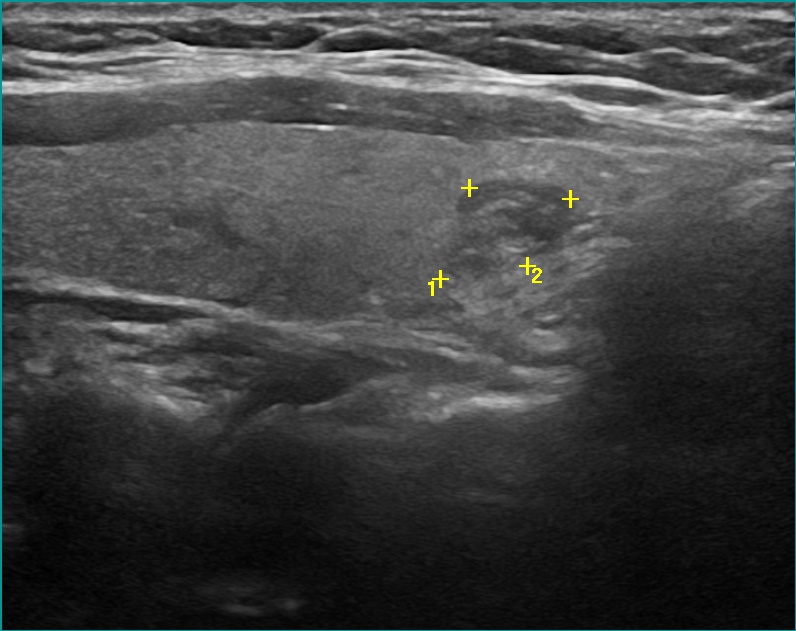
Thyroid ultrasound examination, with neck views.
Image 1: B-mode, longitudinal, with calipers.
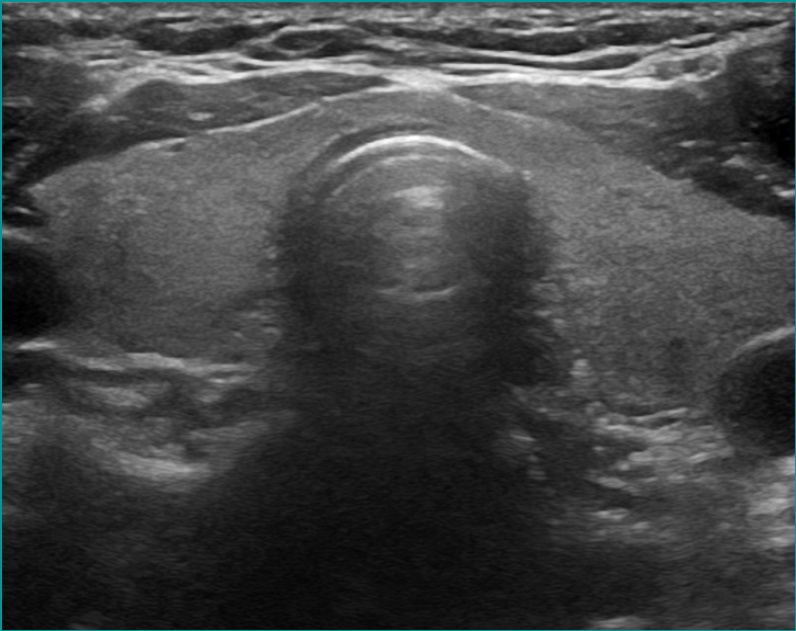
Image 2: B-mode, transverse.
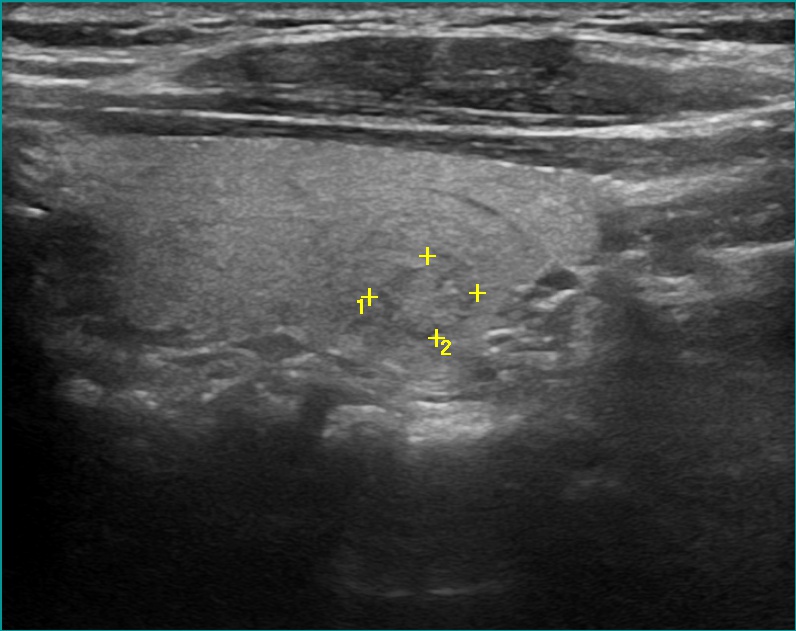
Image 3: B-mode, with calipers.
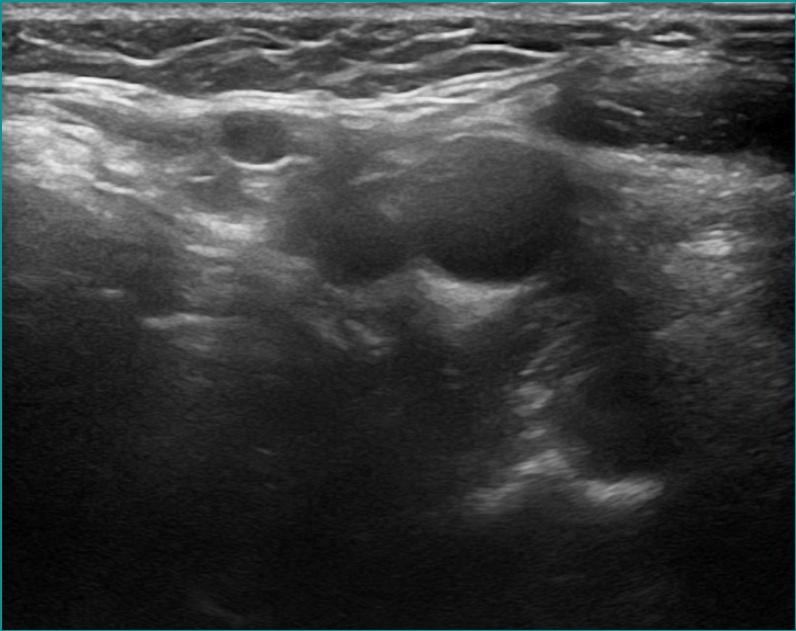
Image 4: B-mode.
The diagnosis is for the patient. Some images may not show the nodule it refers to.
Final histological diagnosis after thyroidectomy: malignant.